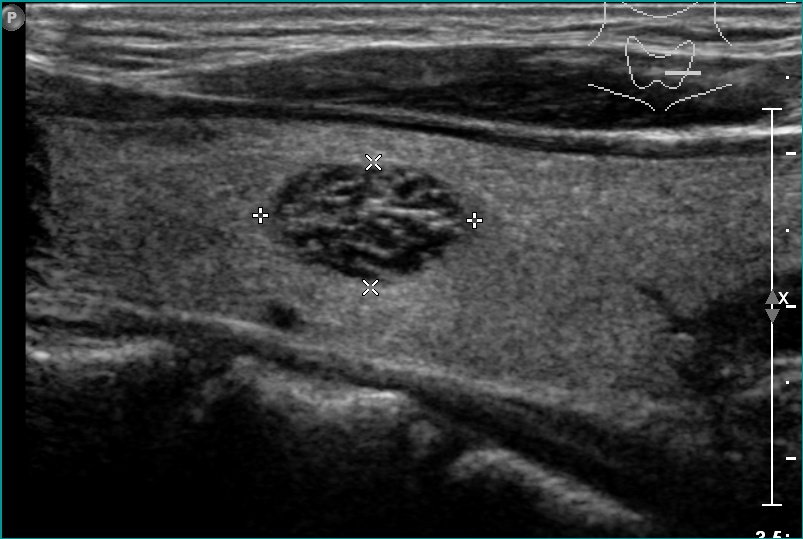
Ultrasound of the thyroid and neck.
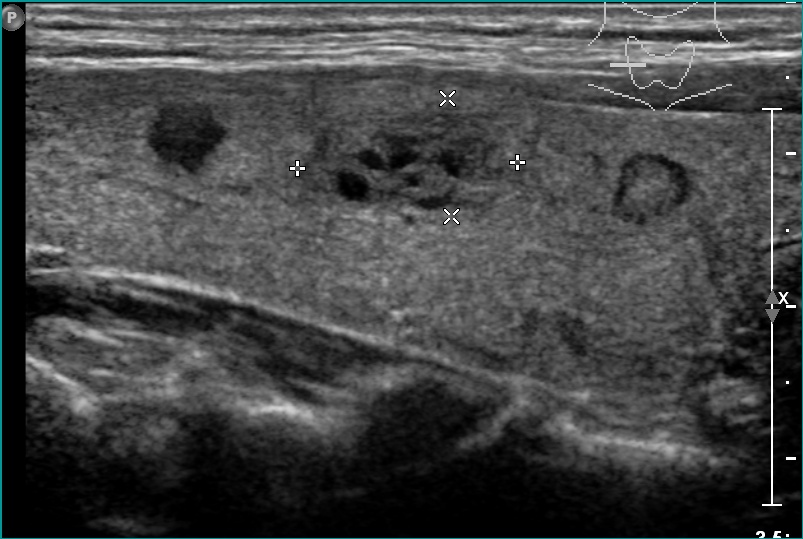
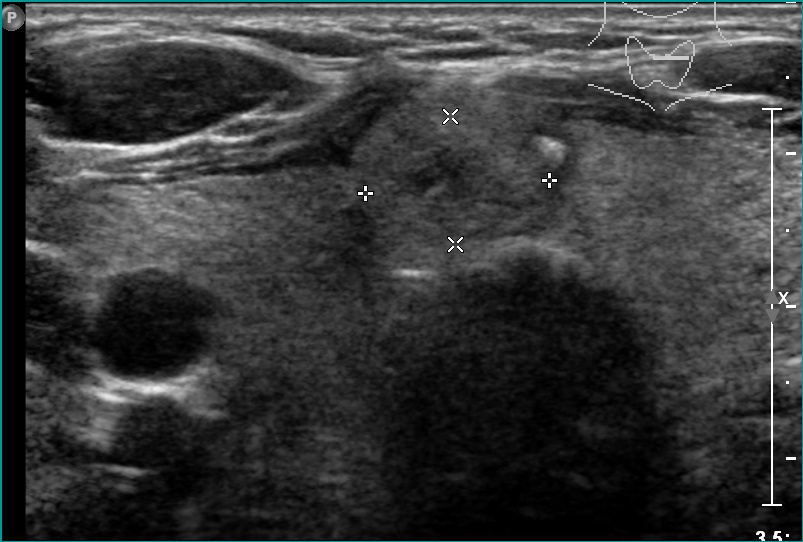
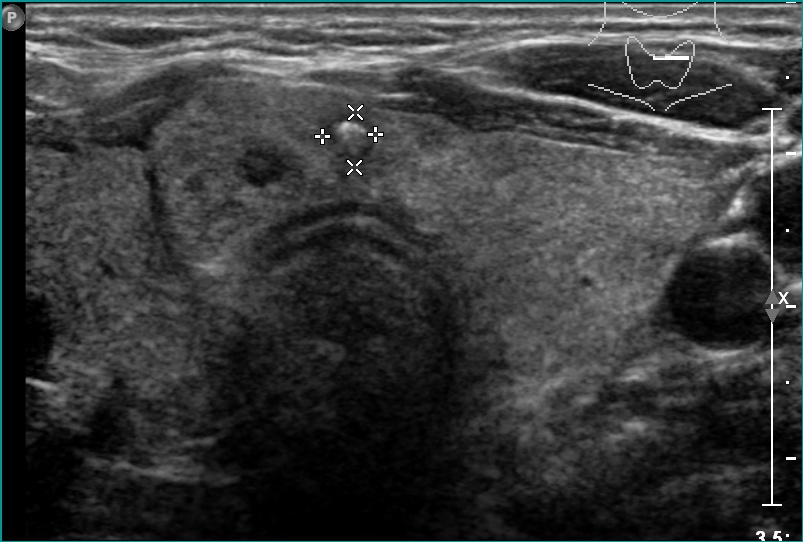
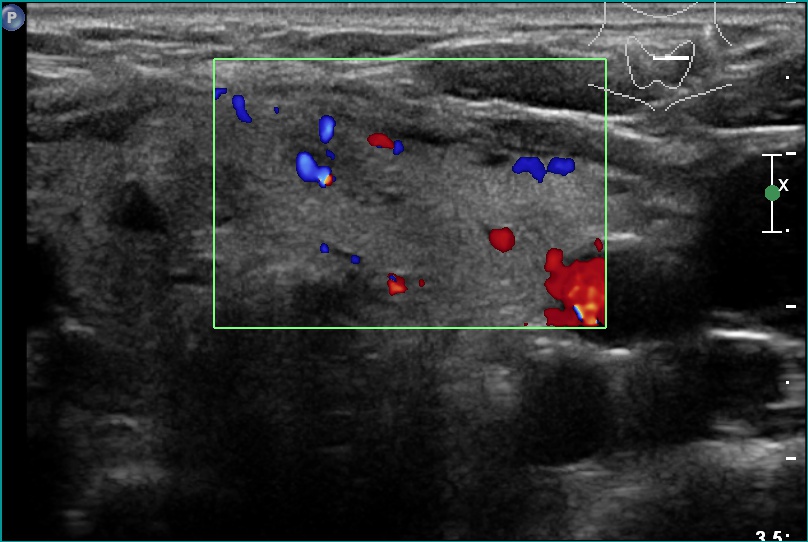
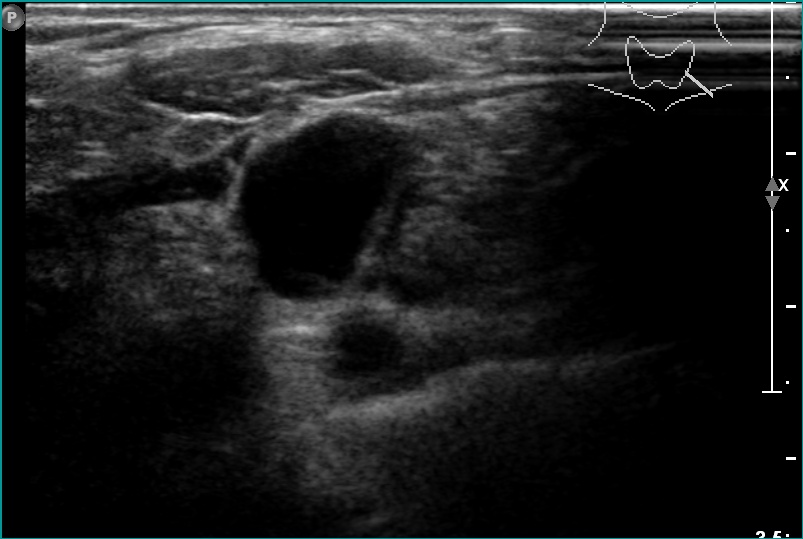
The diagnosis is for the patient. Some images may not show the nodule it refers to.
{"images": [{"image": 1, "mode": "B-mode", "plane": null, "calipers": true}, {"image": 2, "mode": "B-mode", "plane": null, "calipers": true}, {"image": 3, "mode": "B-mode", "plane": "transverse", "calipers": true}, {"image": 4, "mode": "B-mode", "plane": "transverse", "calipers": true}, {"image": 5, "mode": "colour Doppler", "plane": "transverse", "calipers": false}, {"image": 6, "mode": "B-mode", "plane": null, "calipers": false}], "surgical_pathology": "malignant"}